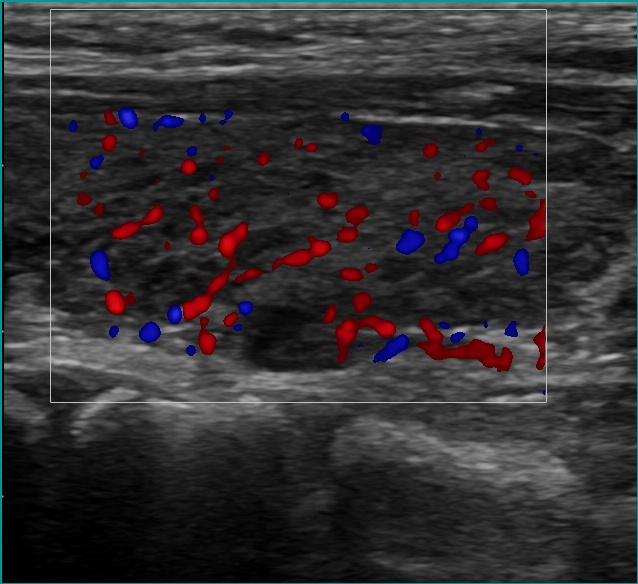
Ultrasound of the thyroid gland.
Image 1: Colour Doppler, longitudinal.
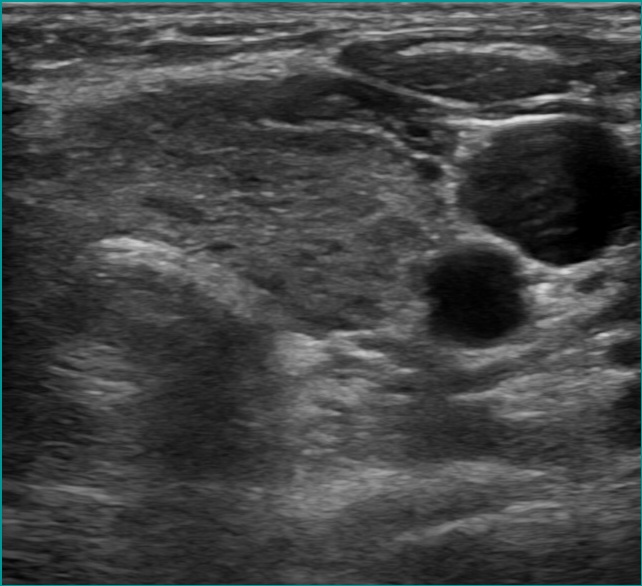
Image 2: Grey-scale, transverse.
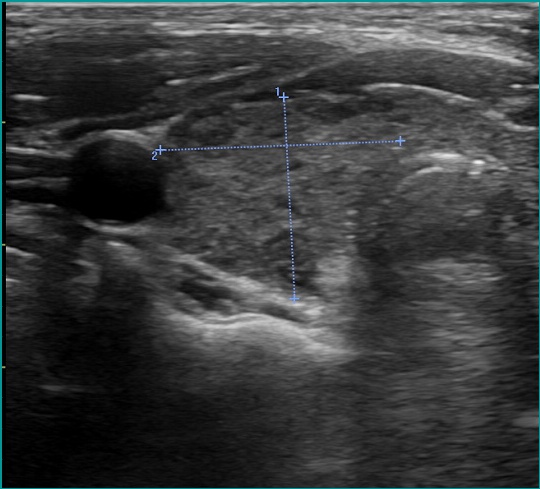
Image 3: Grey-scale, transverse, with calipers.
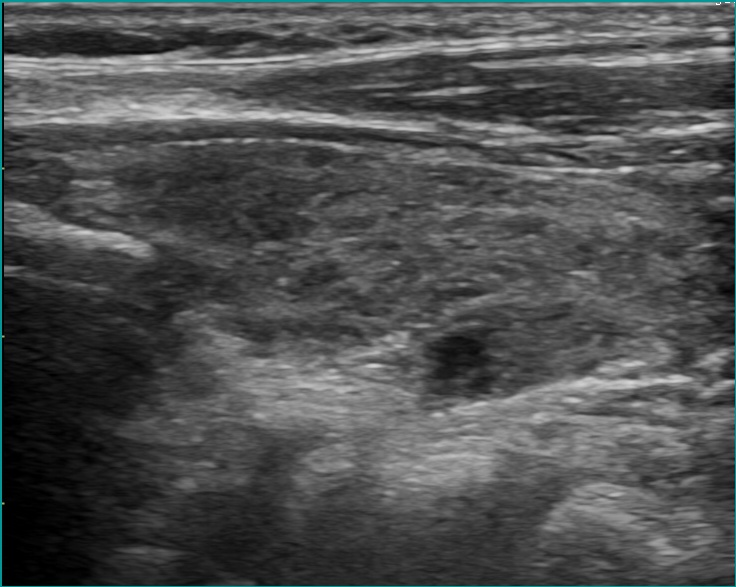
Image 4: Grey-scale, longitudinal.
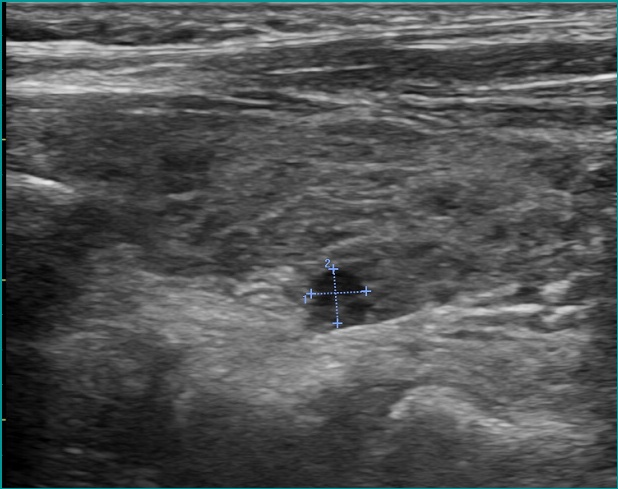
Image 5: Grey-scale, with calipers.
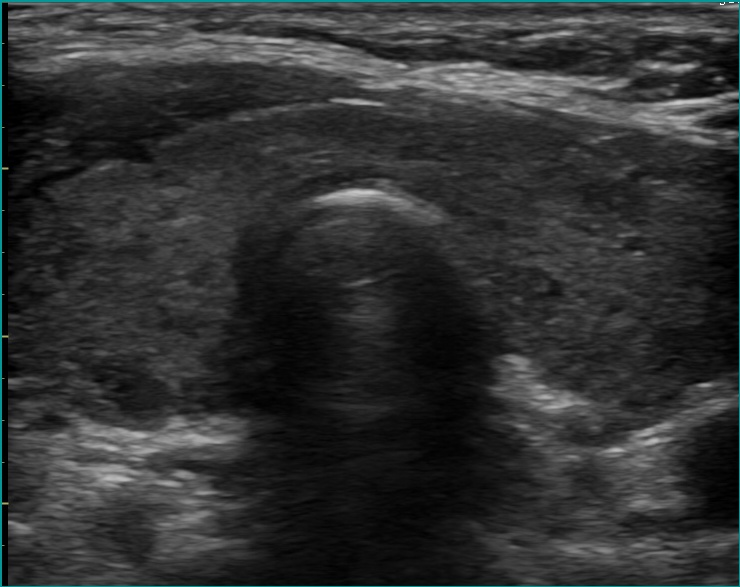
Image 6: Grey-scale, transverse.
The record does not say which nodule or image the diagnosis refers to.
Pathology outcome: benign.